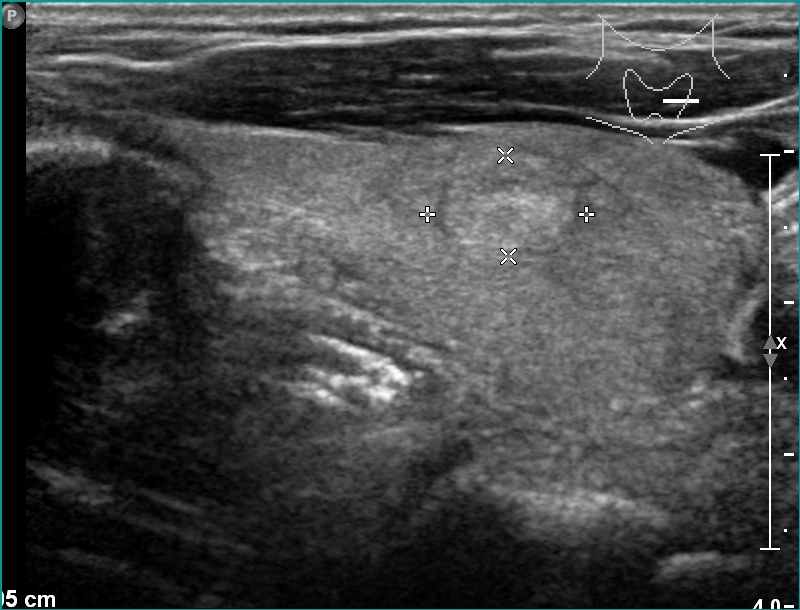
Thyroid and neck sonography.
Image 1: B-mode, transverse, calipers placed.
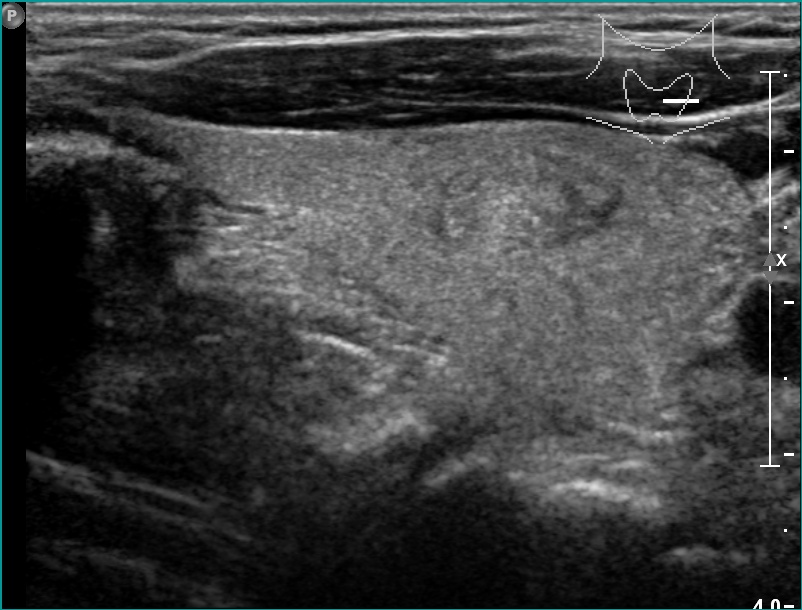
Image 2: B-mode, transverse.
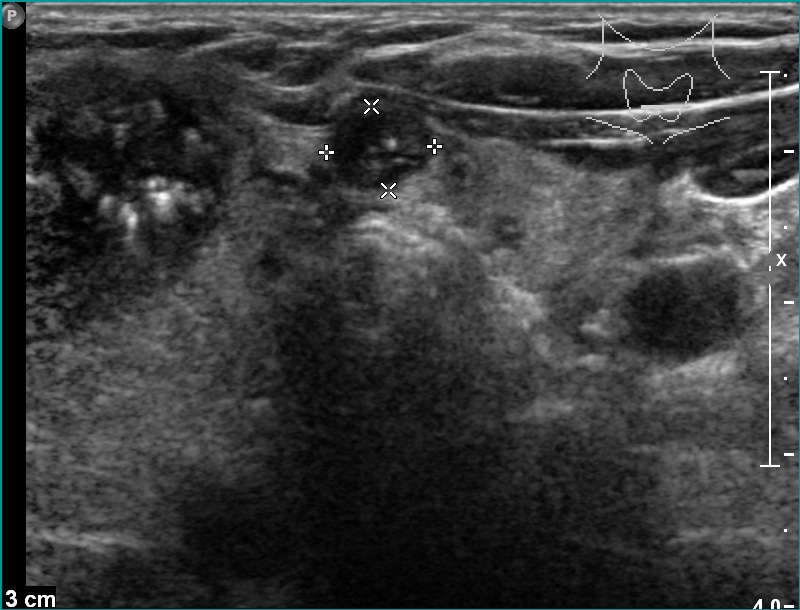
Image 3: B-mode, transverse, calipers placed.
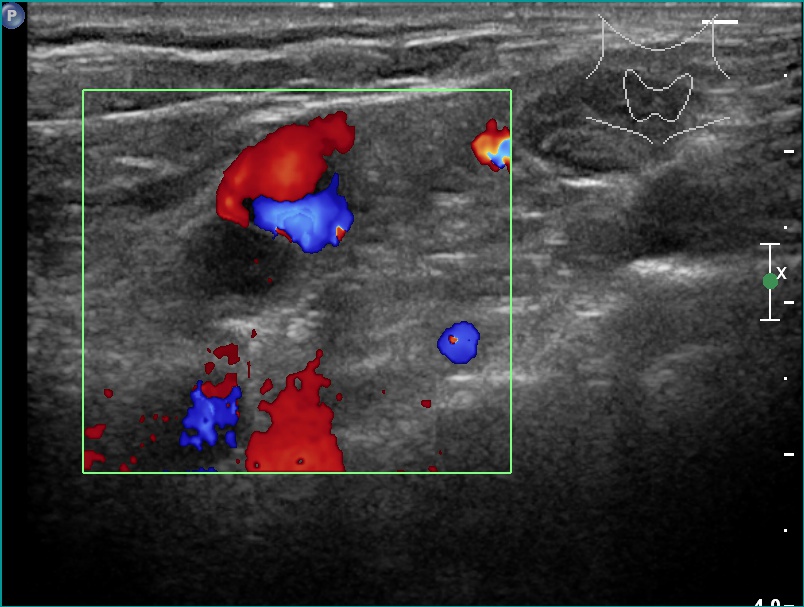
Image 4: Colour Doppler.
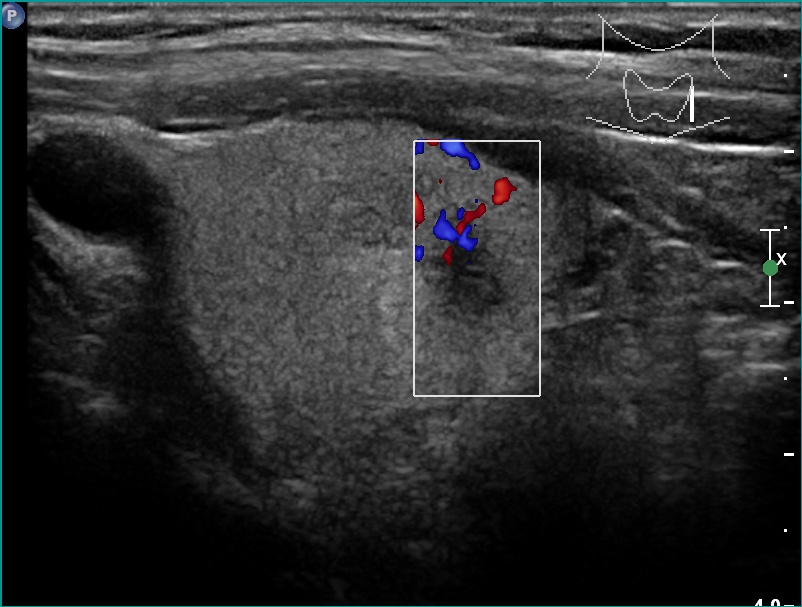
Image 5: Colour Doppler.
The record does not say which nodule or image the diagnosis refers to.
Pathology outcome: benign.